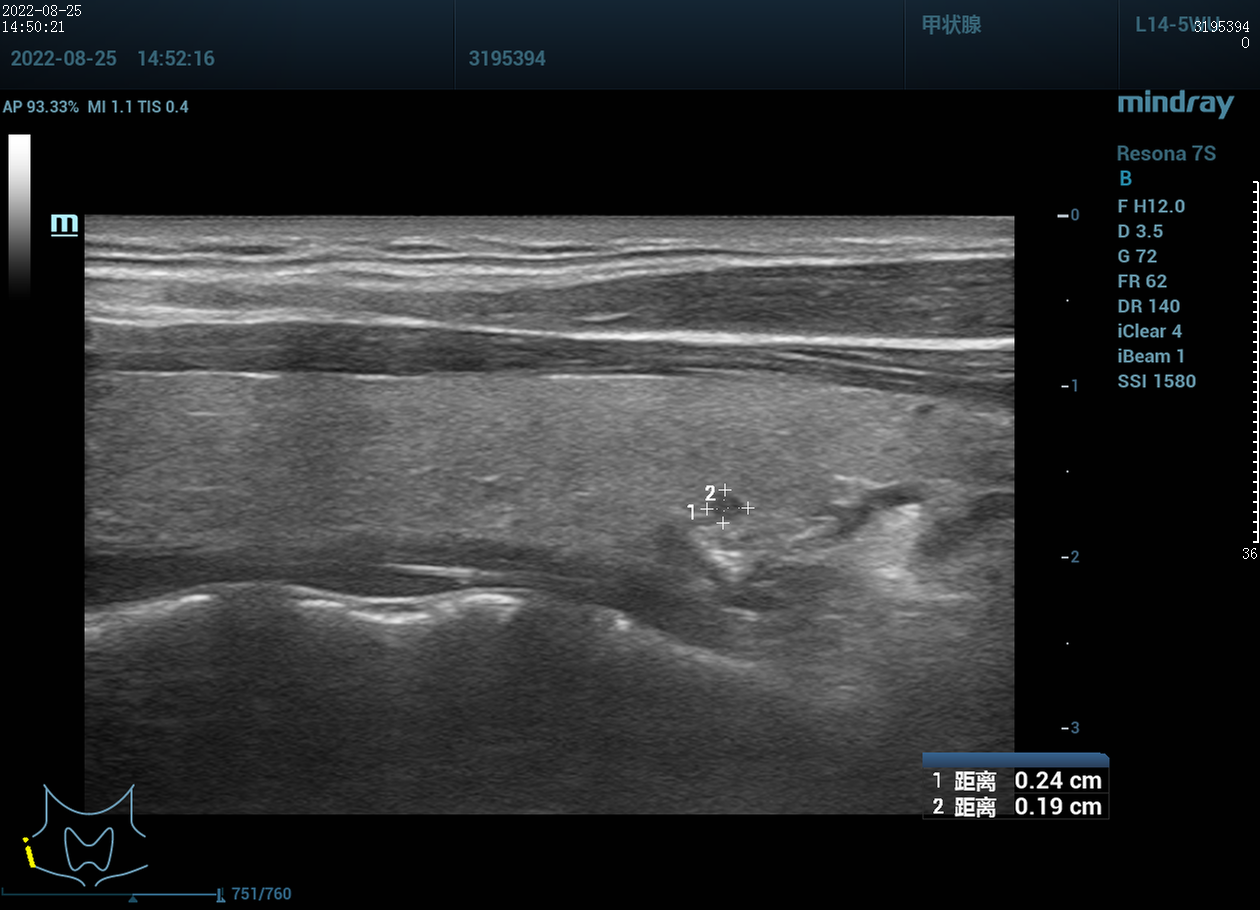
Neck ultrasound for thyroid disease.
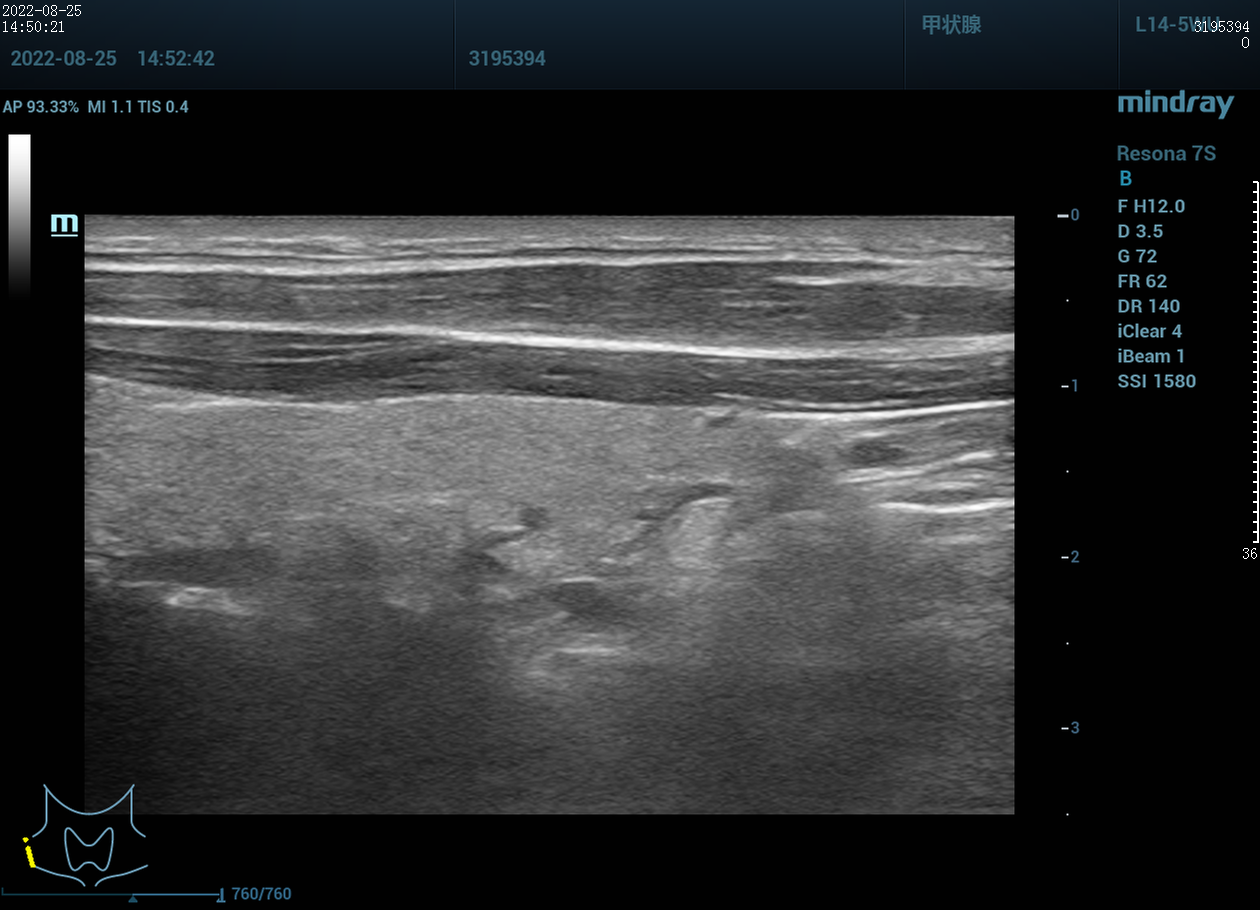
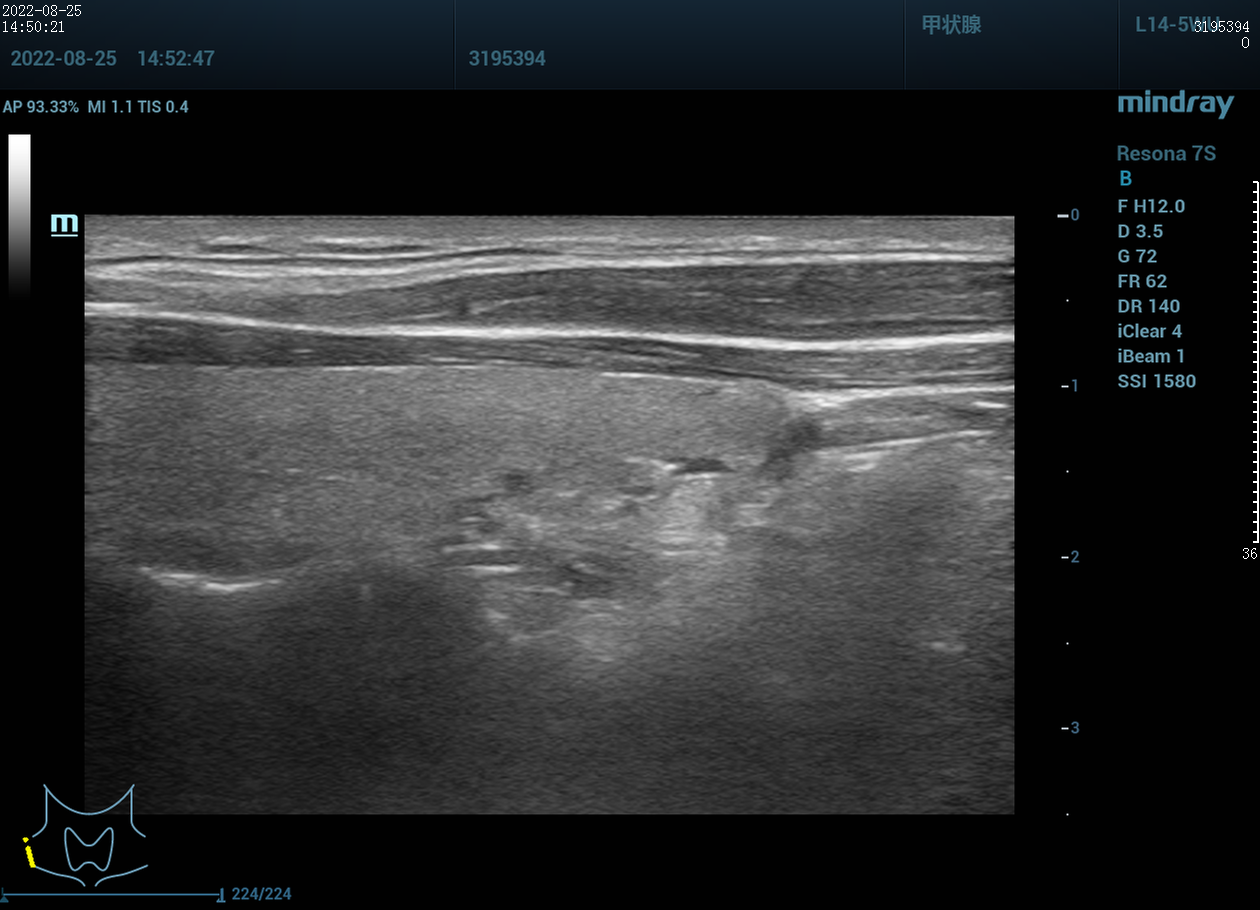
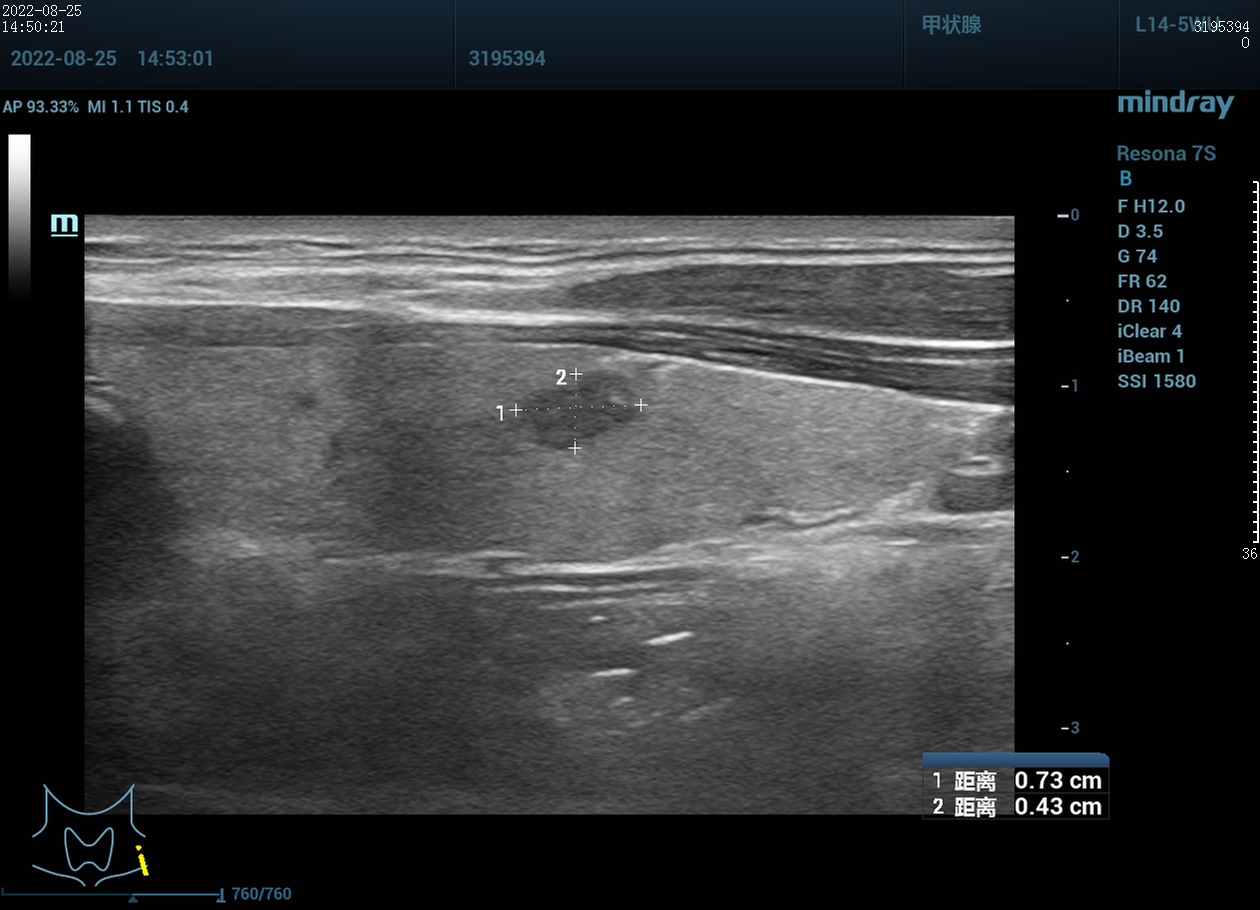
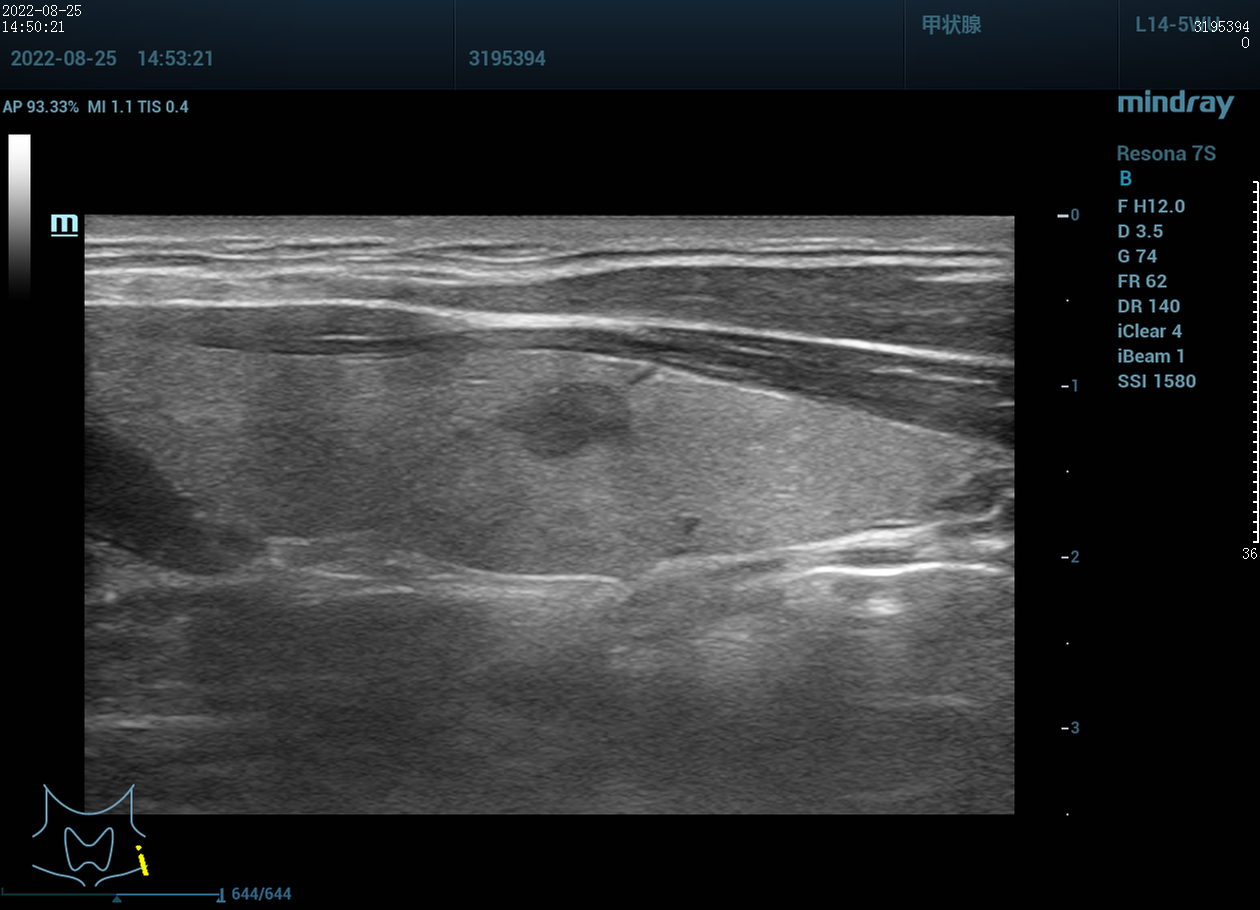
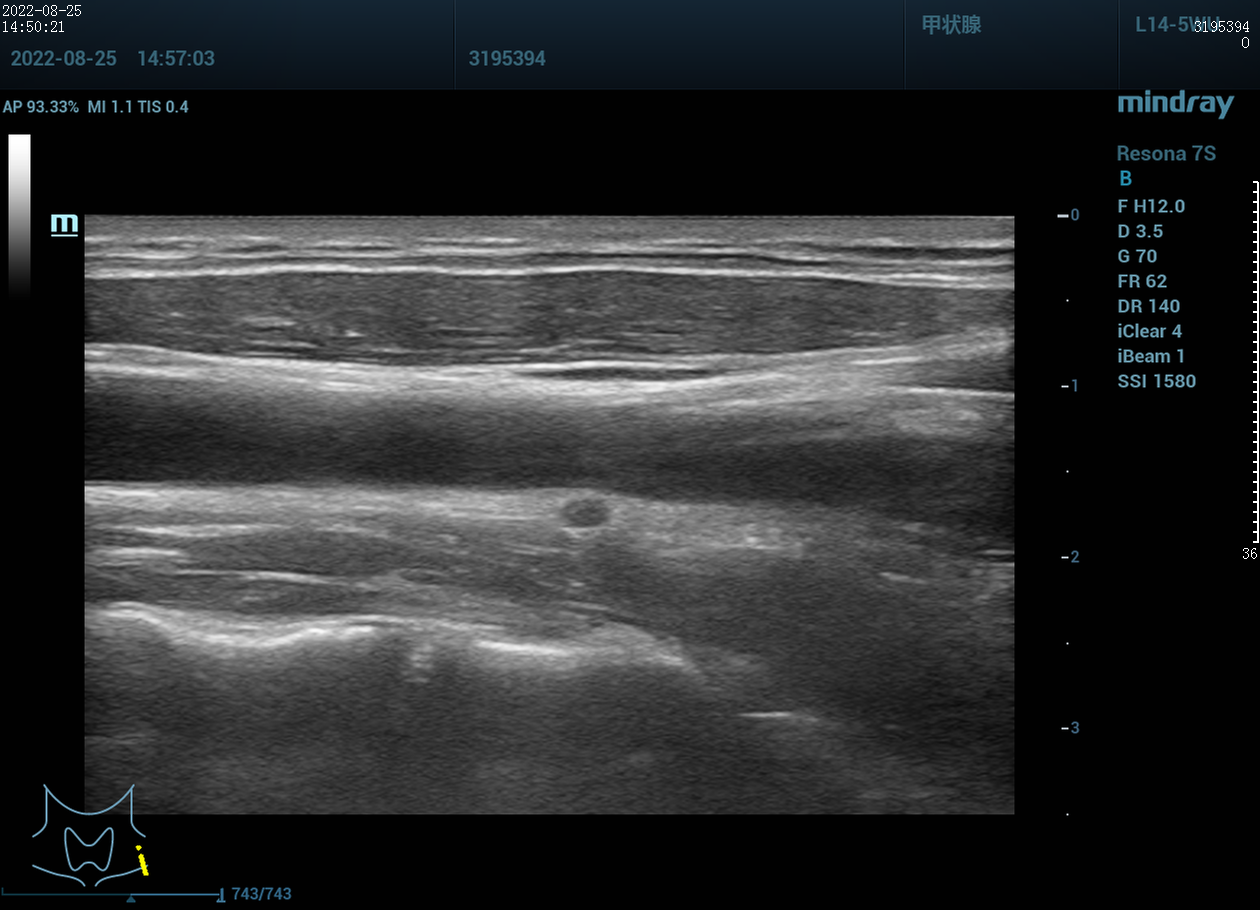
B-mode: all images. Longitudinal: images 1, 2, 3, 4 and 5. Calipers are placed on images 1 and 4.
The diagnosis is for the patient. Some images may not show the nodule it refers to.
The patient had thyroid surgery, and histology showed a malignant tumour.